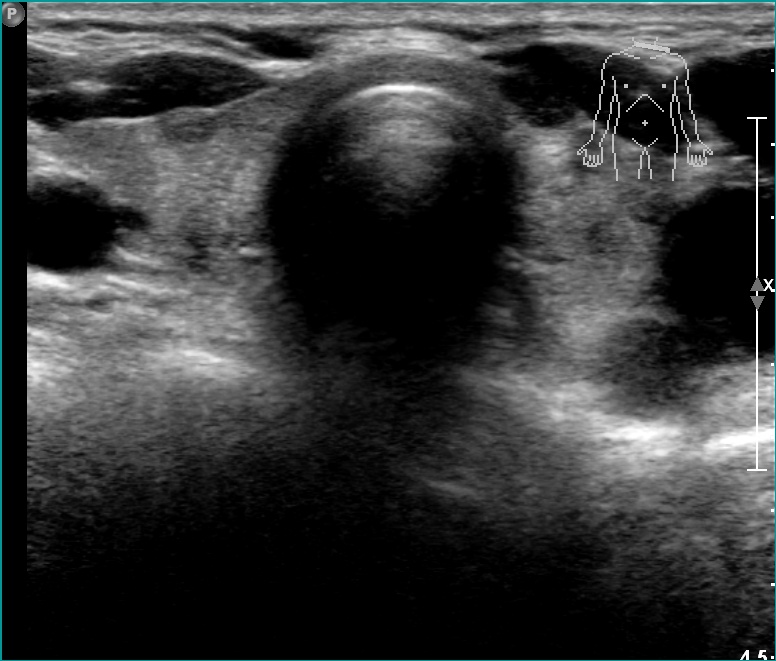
Neck ultrasound for thyroid disease.
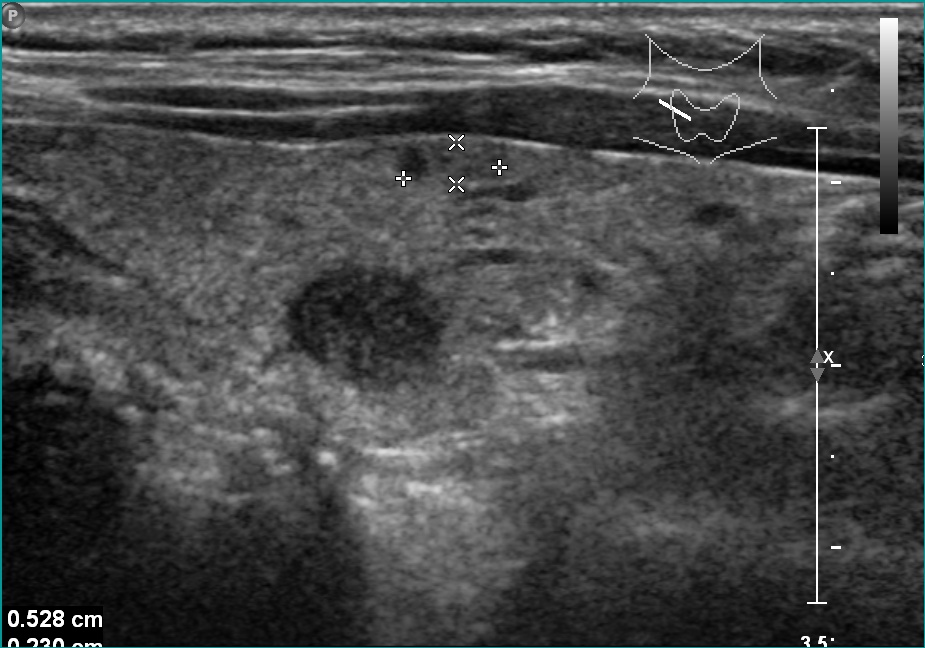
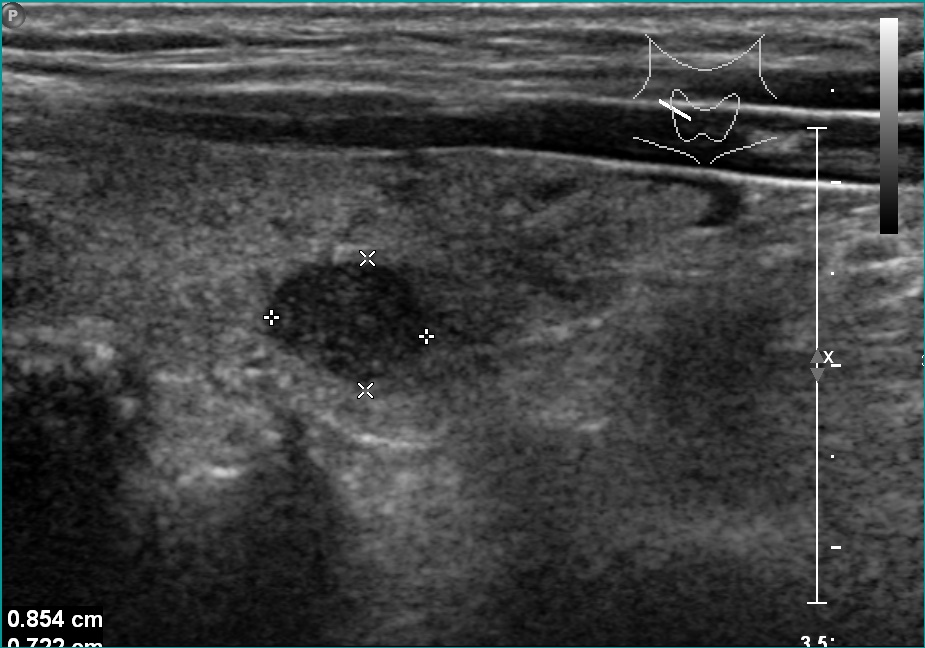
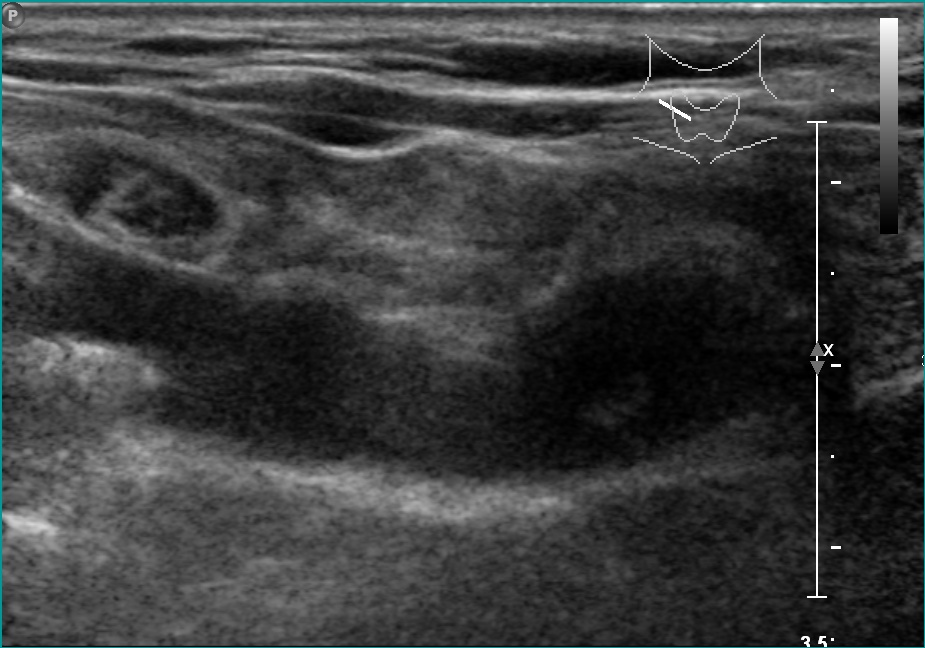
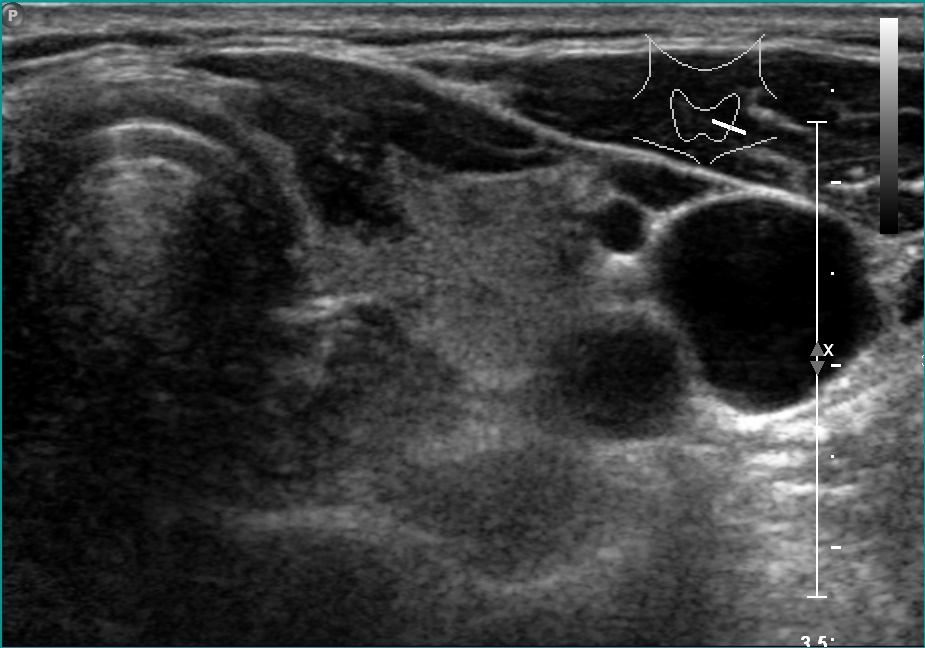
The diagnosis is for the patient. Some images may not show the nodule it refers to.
{"images": [{"image": 1, "mode": "B-mode", "plane": "transverse", "calipers": false}, {"image": 2, "mode": "B-mode", "plane": null, "calipers": true}, {"image": 3, "mode": "B-mode", "plane": null, "calipers": true}, {"image": 4, "mode": "B-mode", "plane": null, "calipers": false}, {"image": 5, "mode": "B-mode", "plane": "transverse", "calipers": false}], "surgical_pathology": "malignant"}